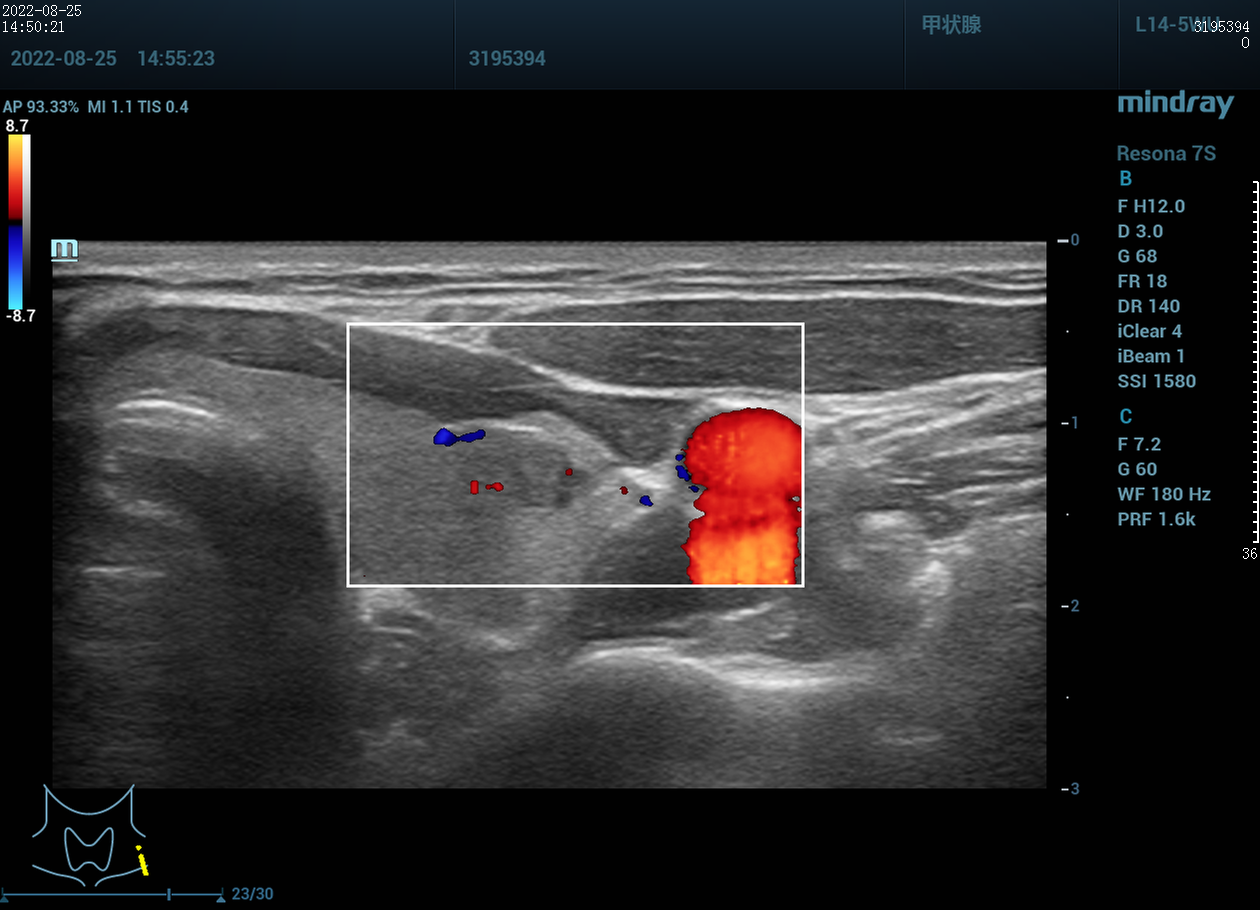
Thyroid sonography.
Image 1: Colour flow Doppler.
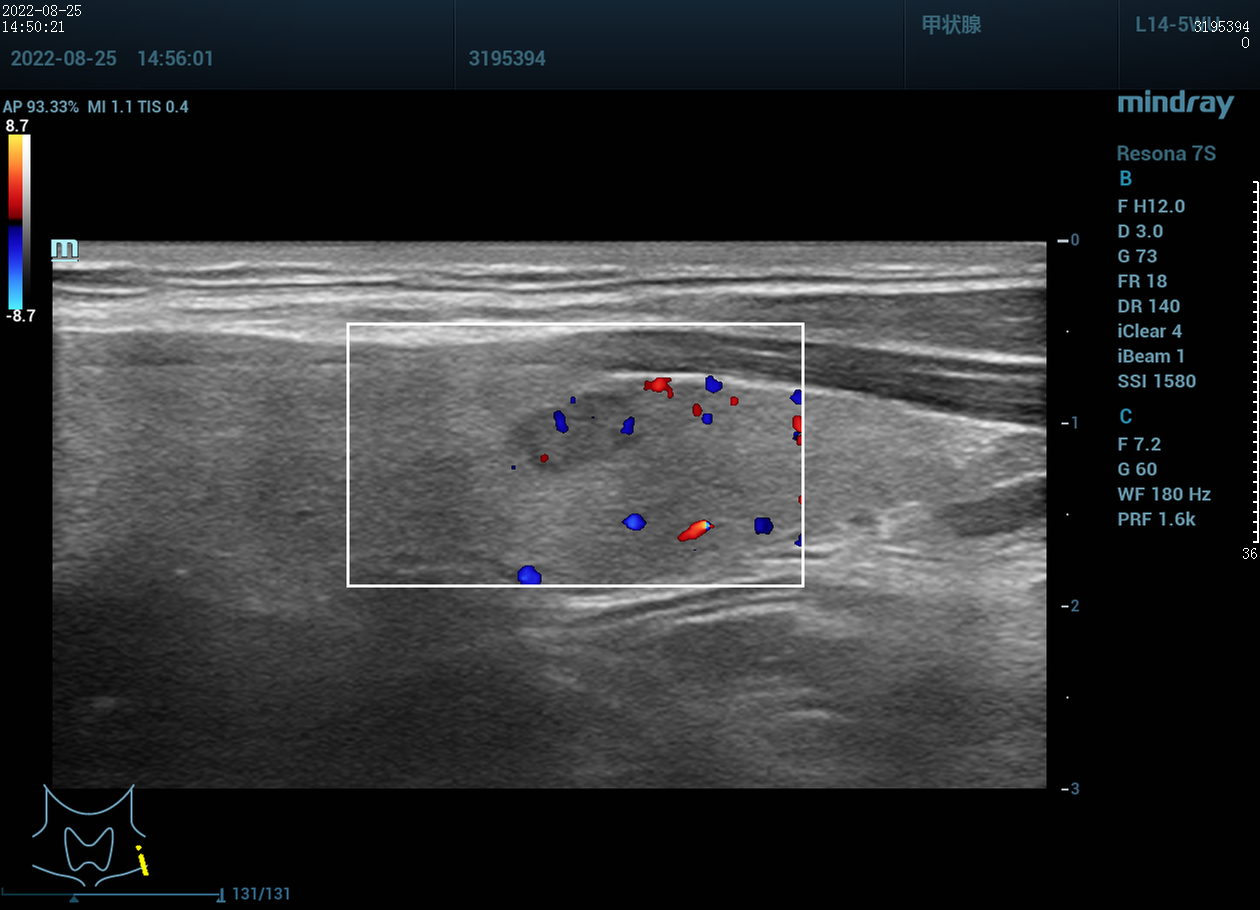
Image 2: Colour flow Doppler, longitudinal.
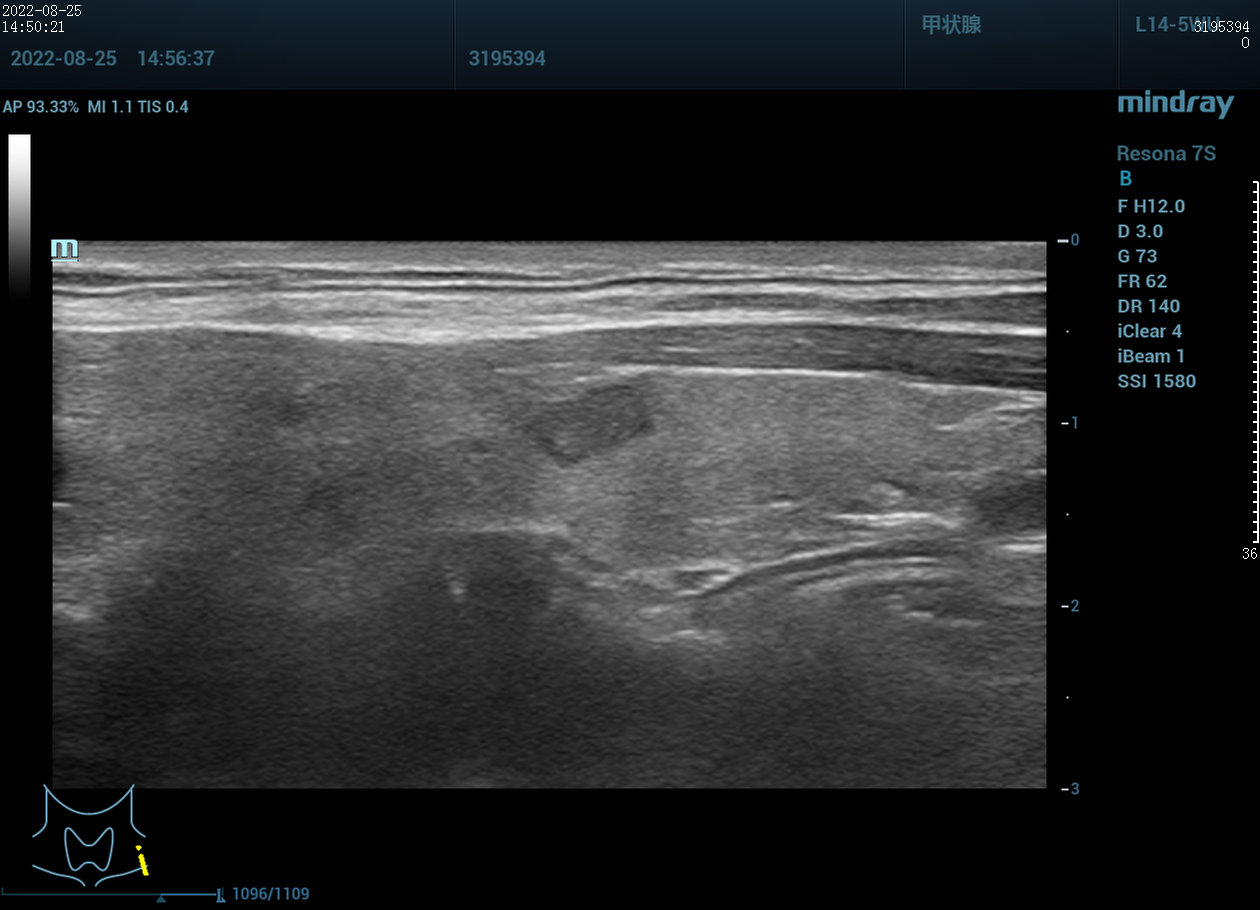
Image 3: Grey-scale, longitudinal.
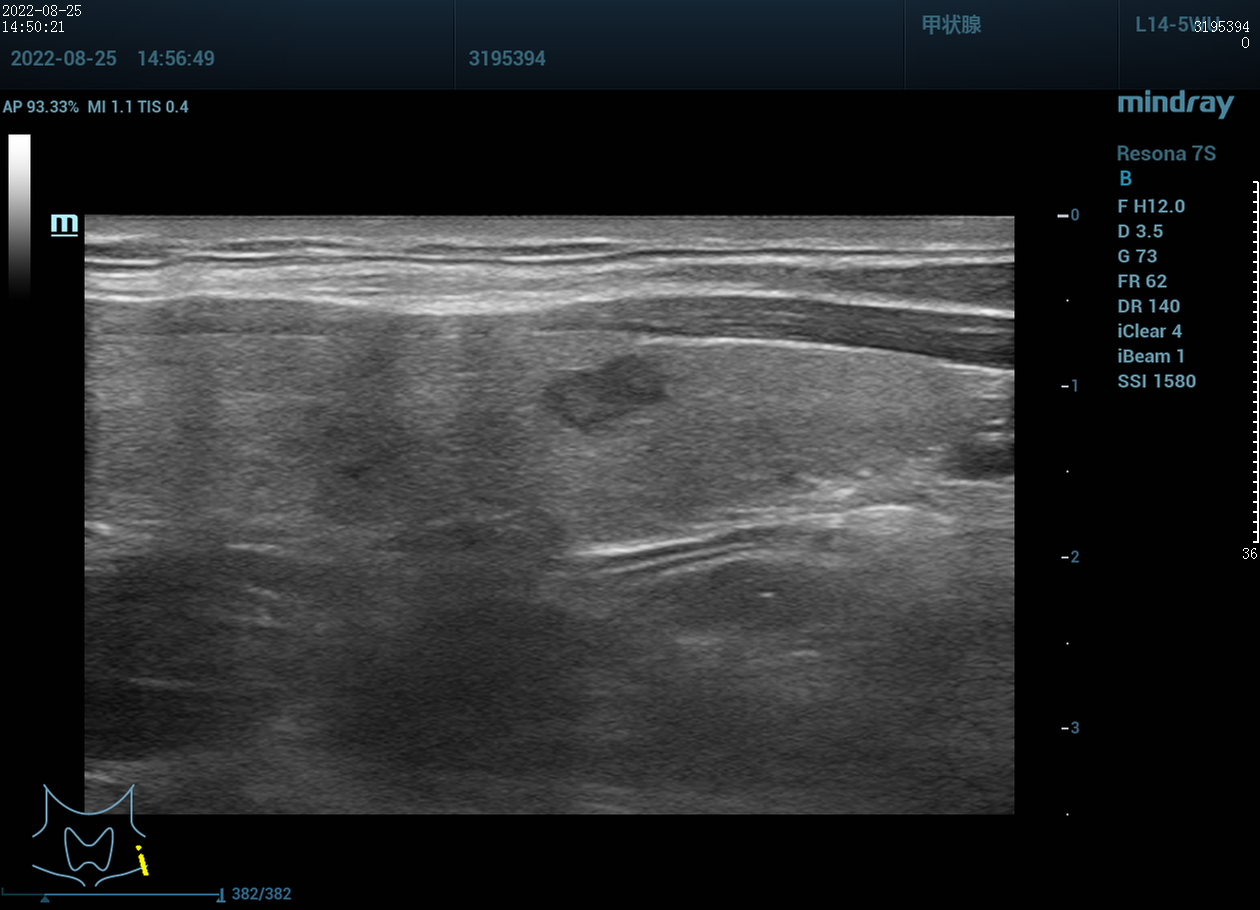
Image 4: Grey-scale, longitudinal.
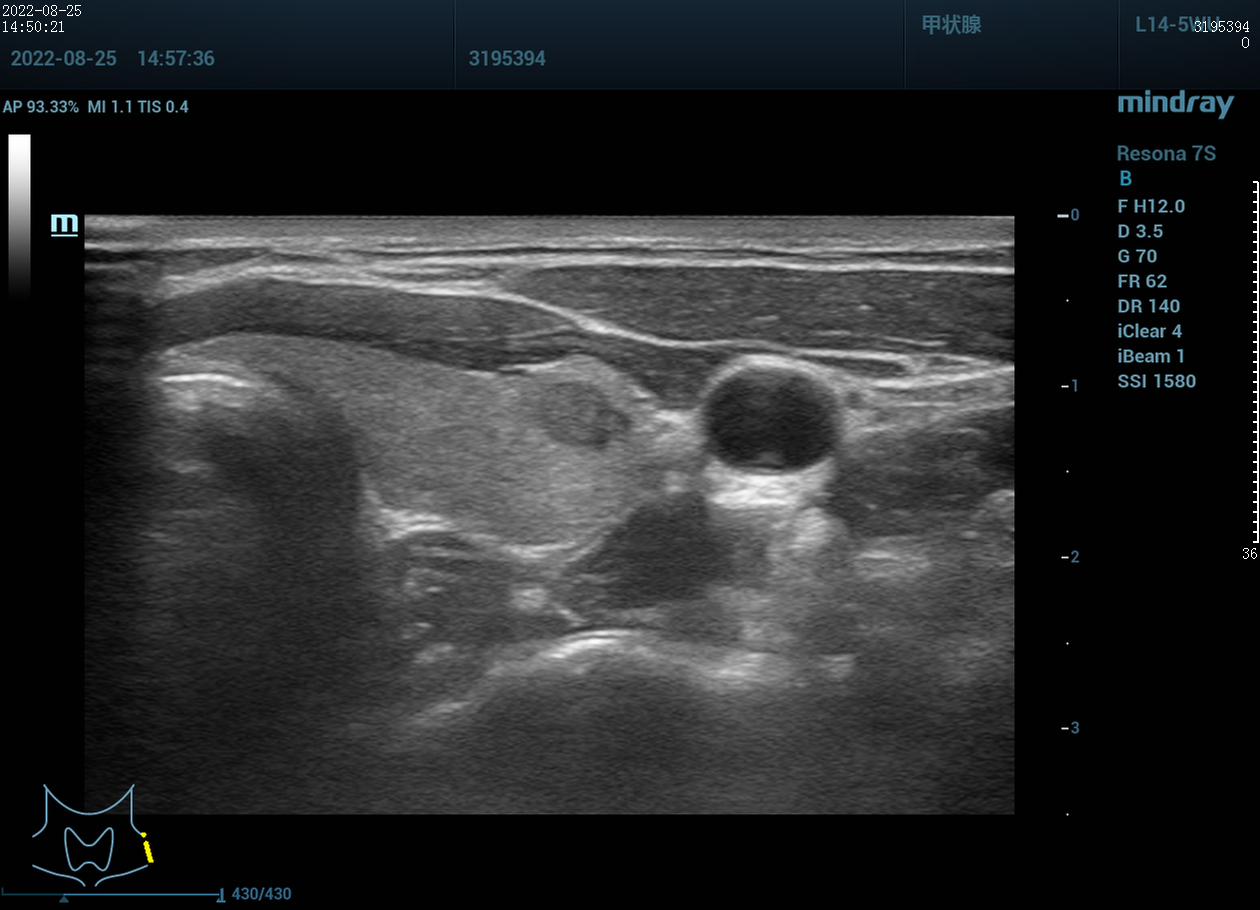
Image 5: Grey-scale, transverse.
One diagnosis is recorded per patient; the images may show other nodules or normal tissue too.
Postoperative pathology: malignant.